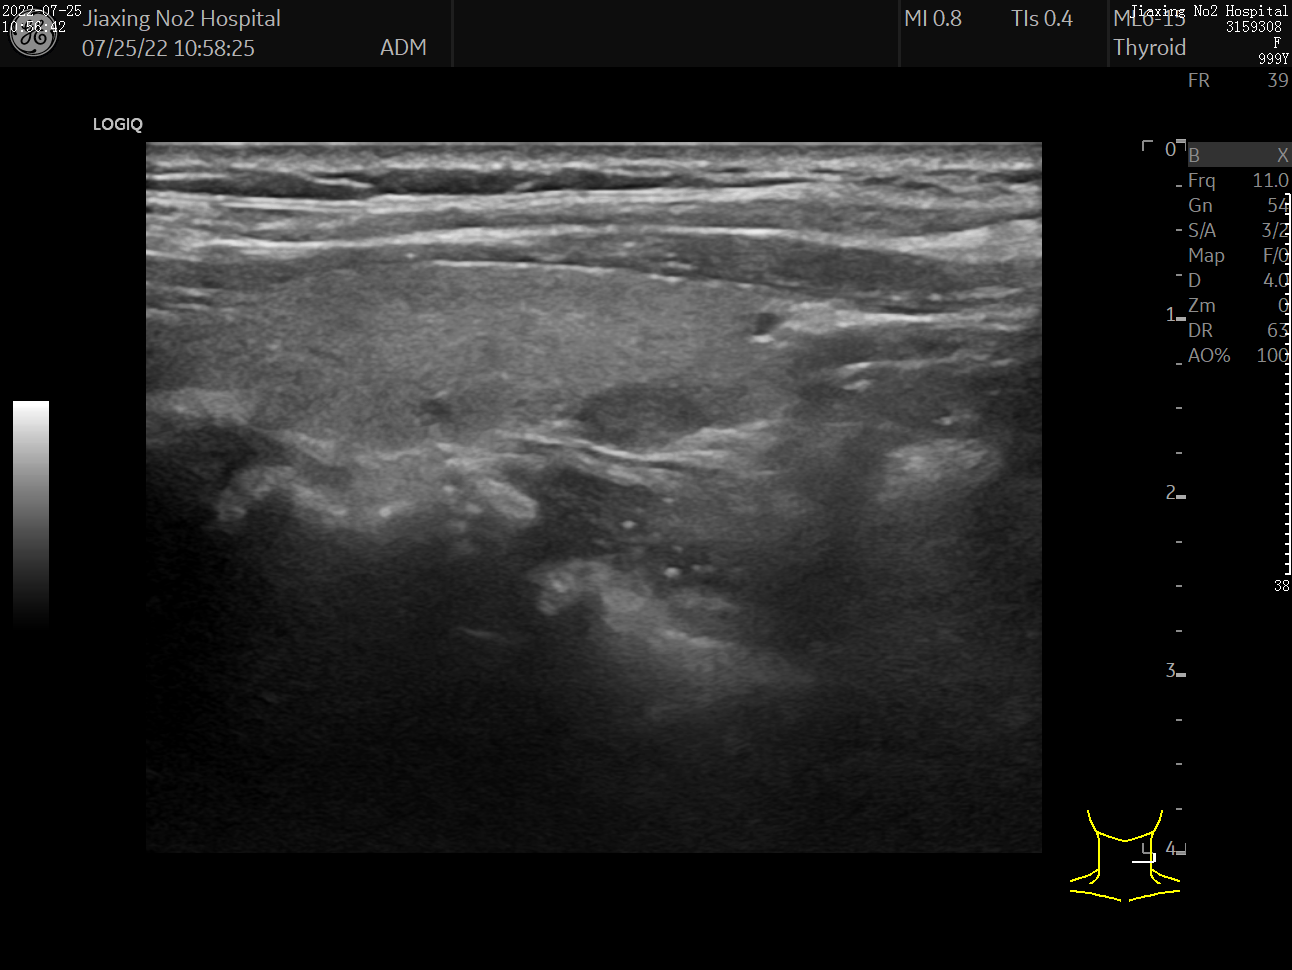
Thyroid ultrasound examination, with neck views.
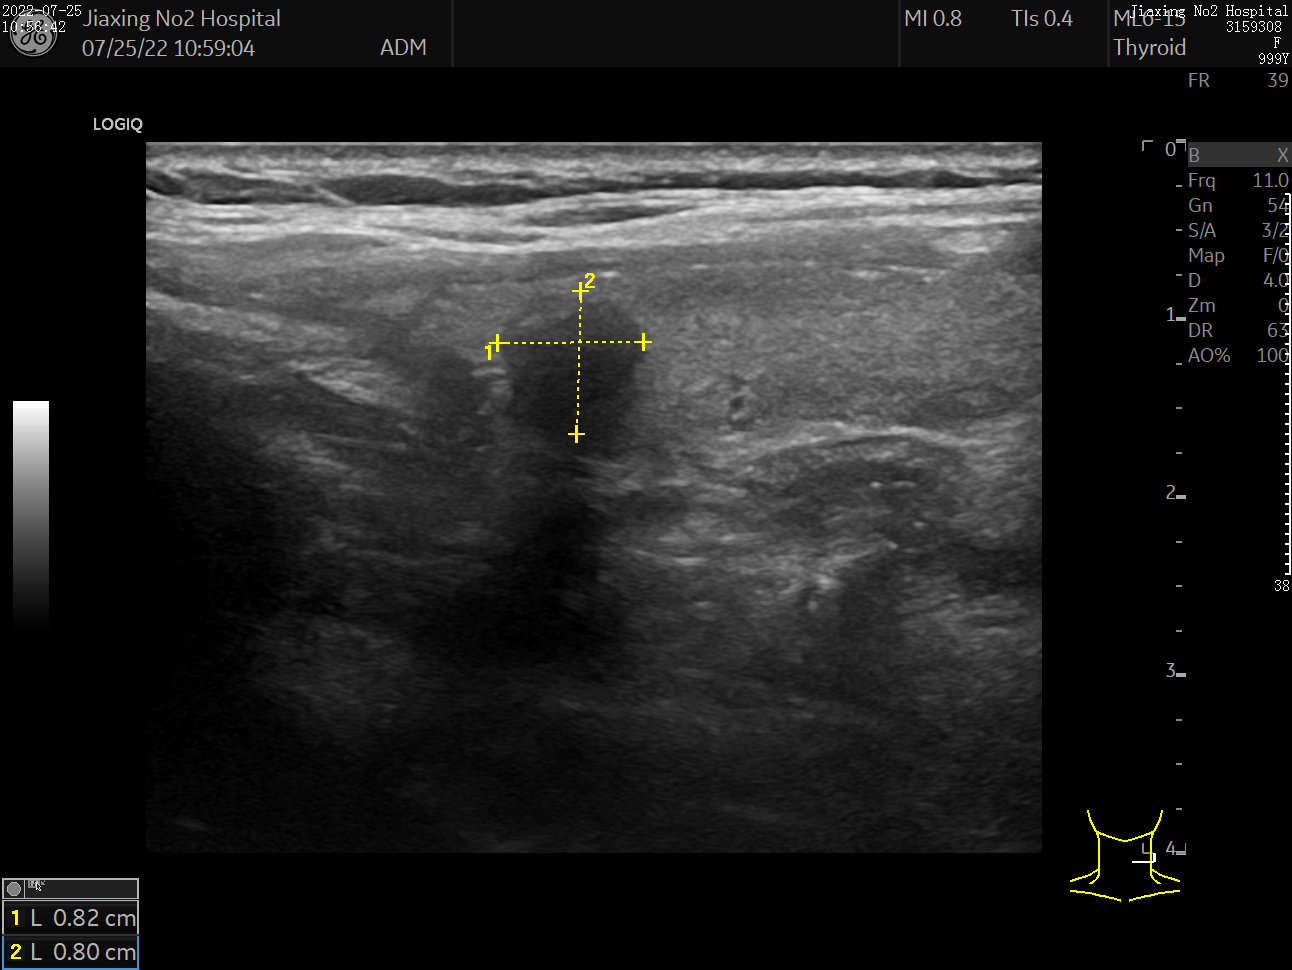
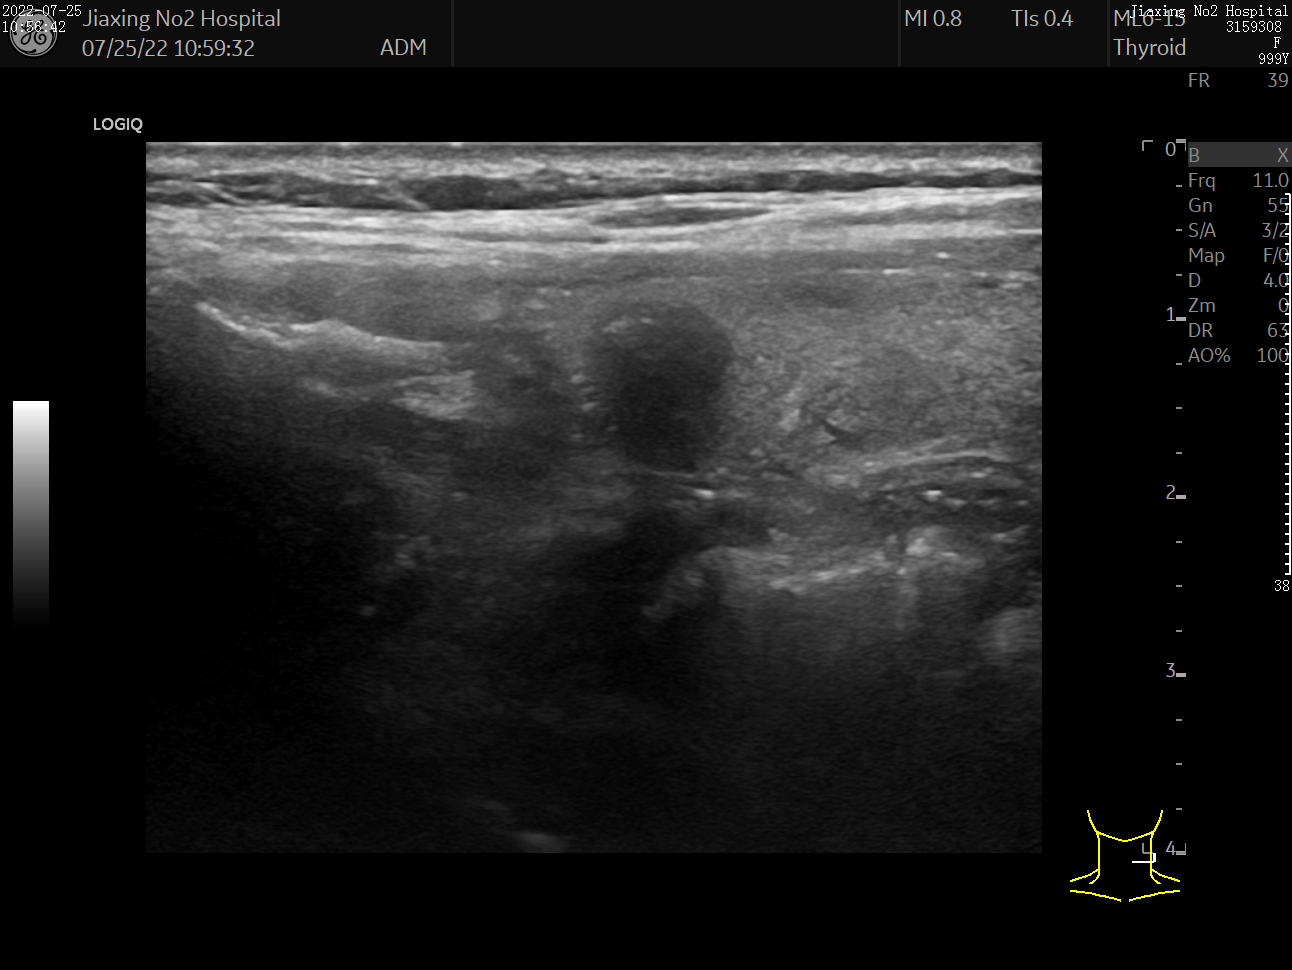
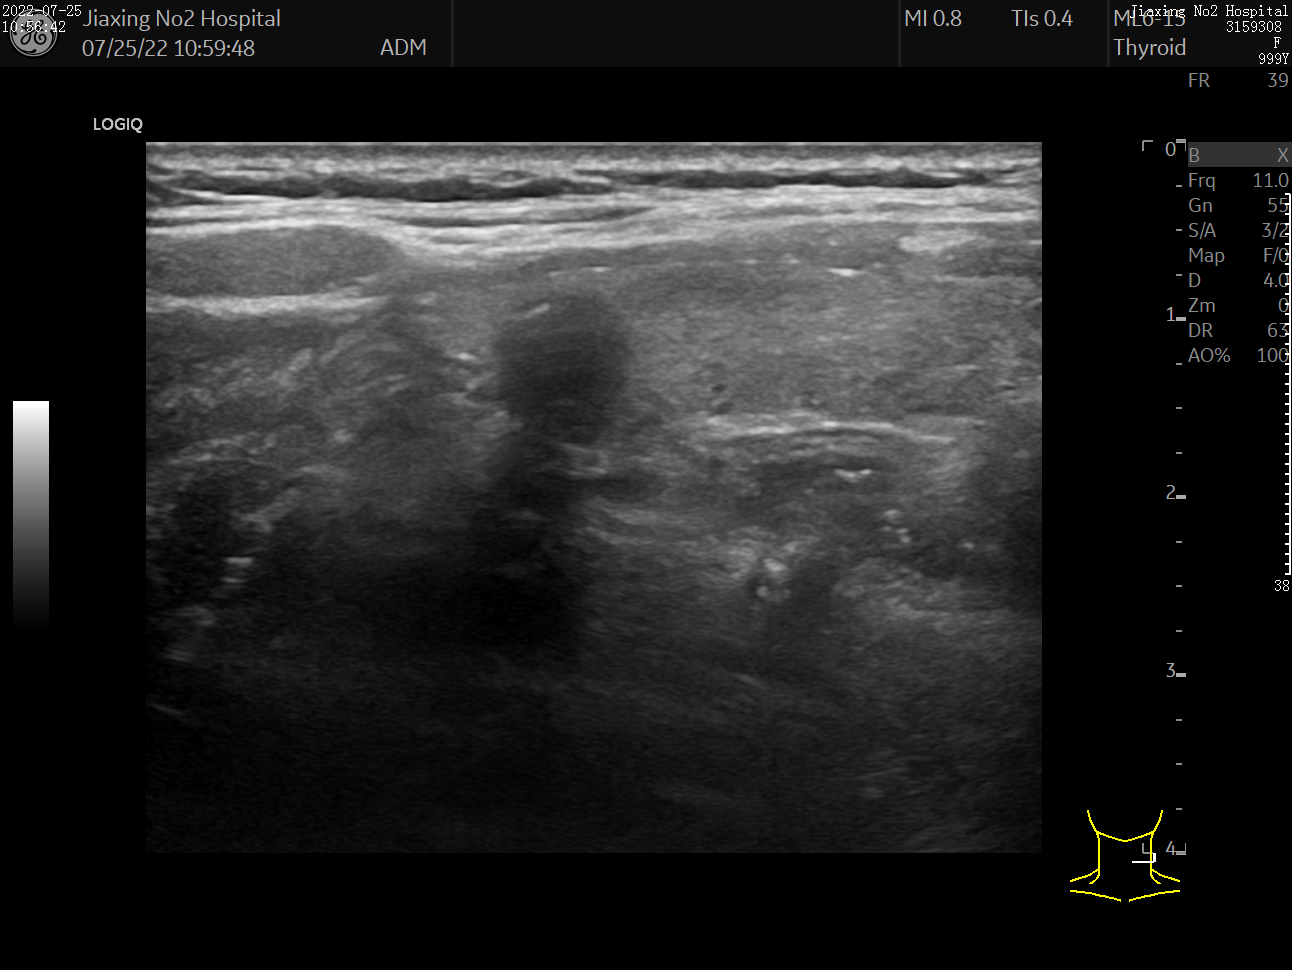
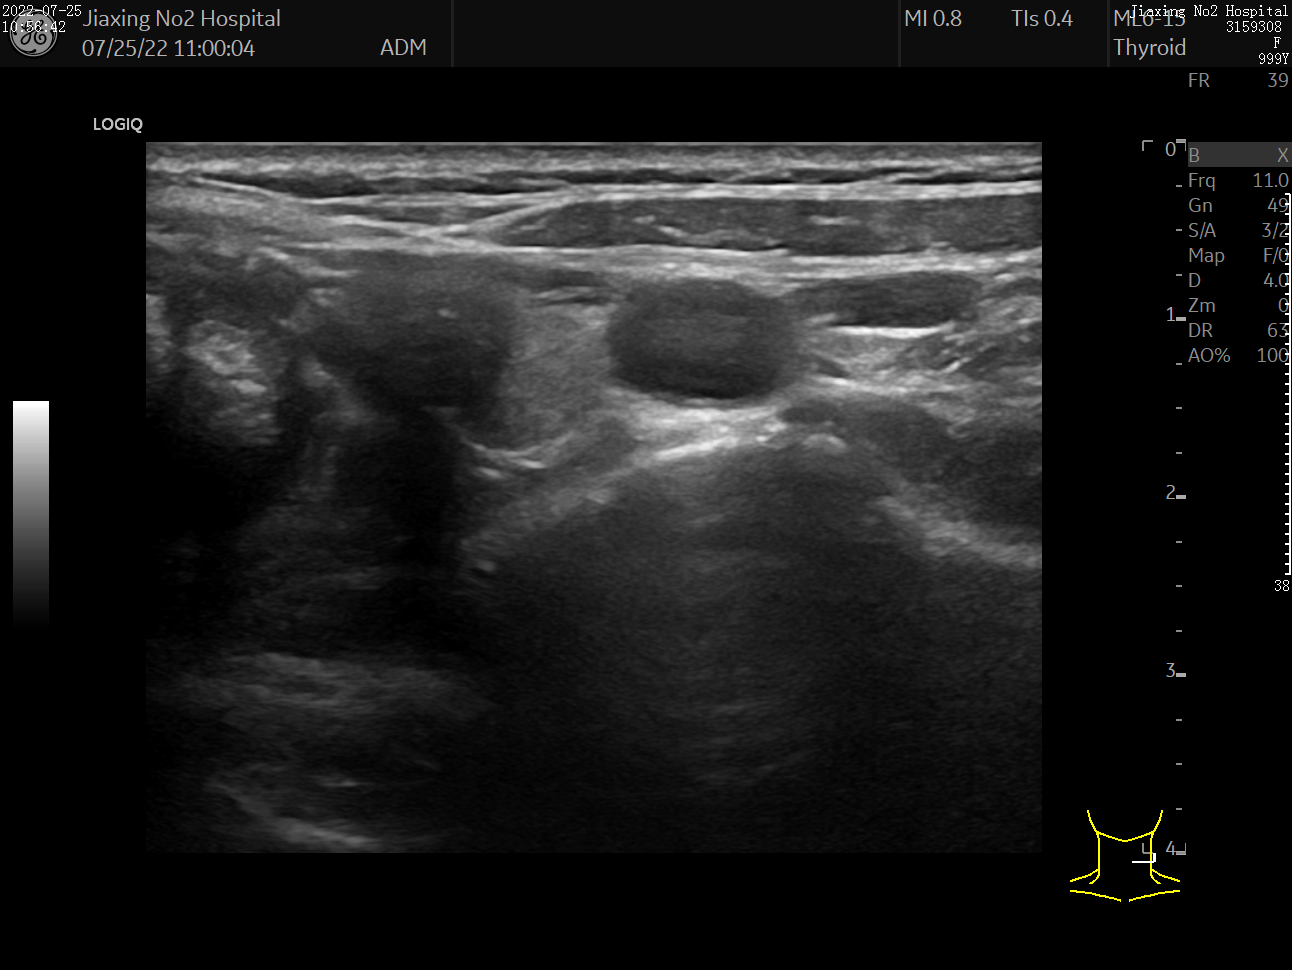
Grey-scale: all images. Longitudinal: images 1 and 2. Calipers on image 2.
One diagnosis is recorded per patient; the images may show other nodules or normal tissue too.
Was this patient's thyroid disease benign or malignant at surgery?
Benign.